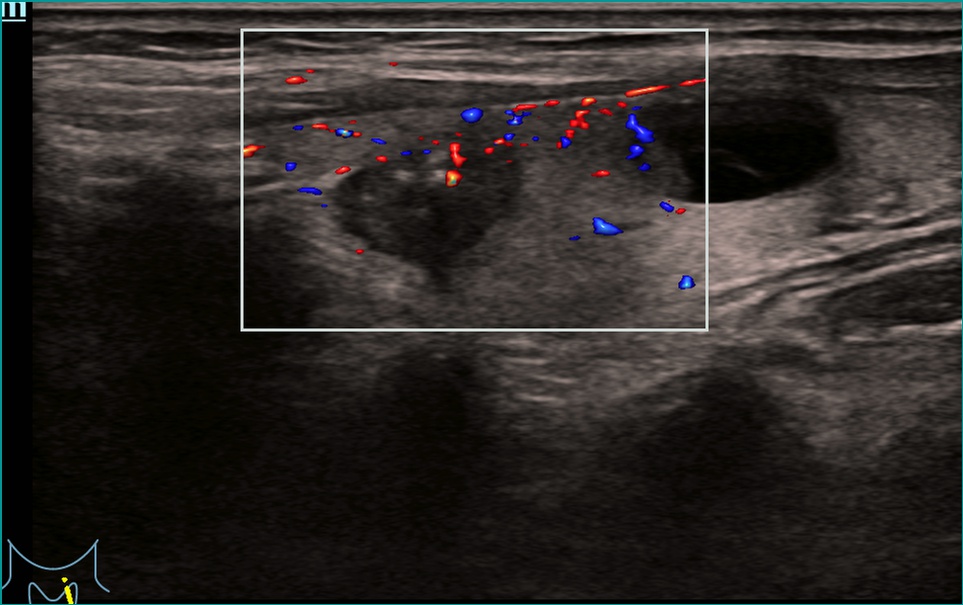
Thyroid ultrasound examination, with neck views.
Image 1: Colour Doppler.
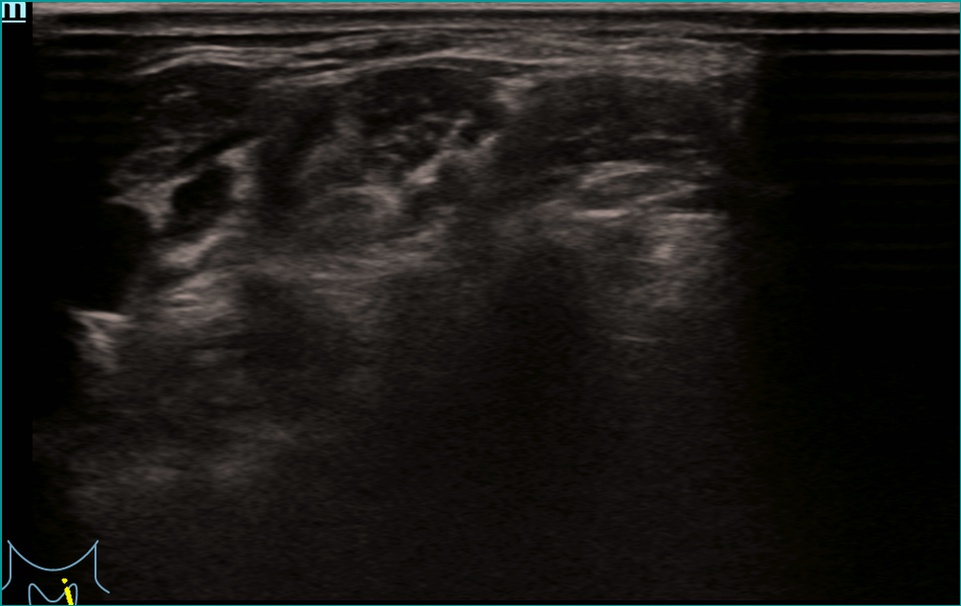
Image 2: Grey-scale.
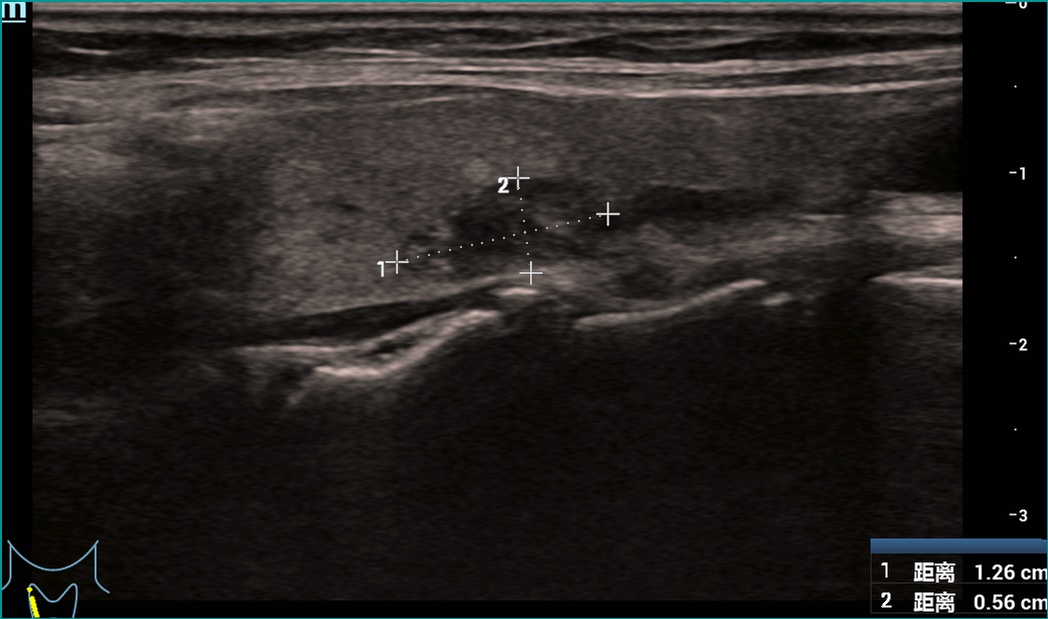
Image 3: Grey-scale, longitudinal, calipers placed.
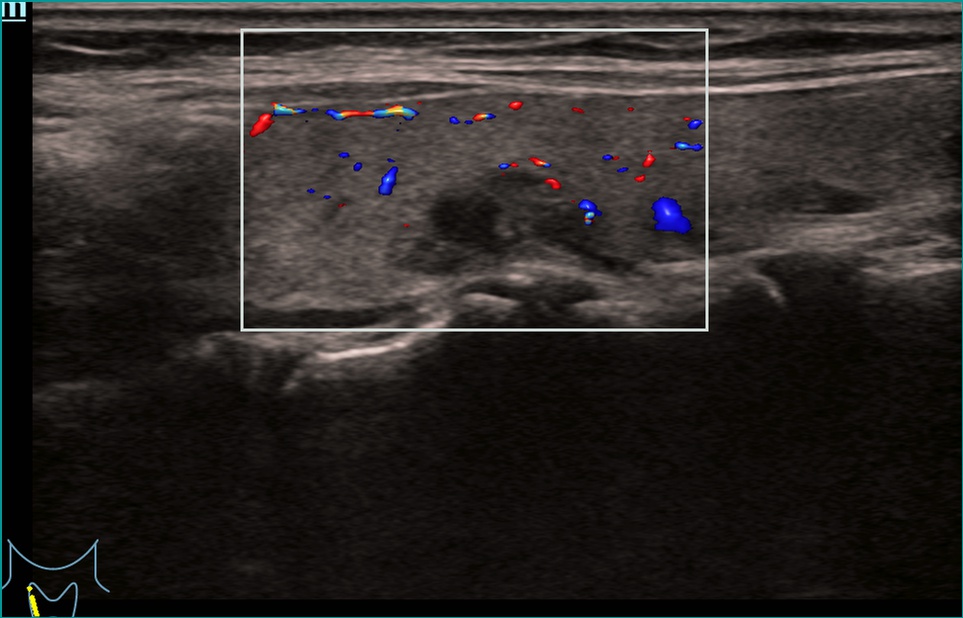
Image 4: Colour Doppler, longitudinal.
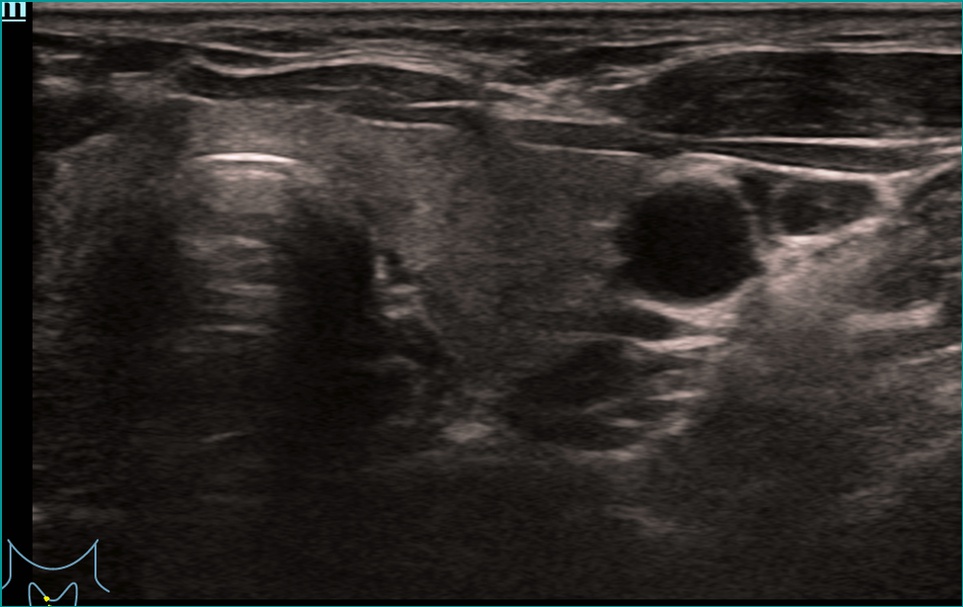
Image 5: Grey-scale, transverse.
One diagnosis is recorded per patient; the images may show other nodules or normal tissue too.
The patient had thyroid surgery, and histology showed a malignant tumour.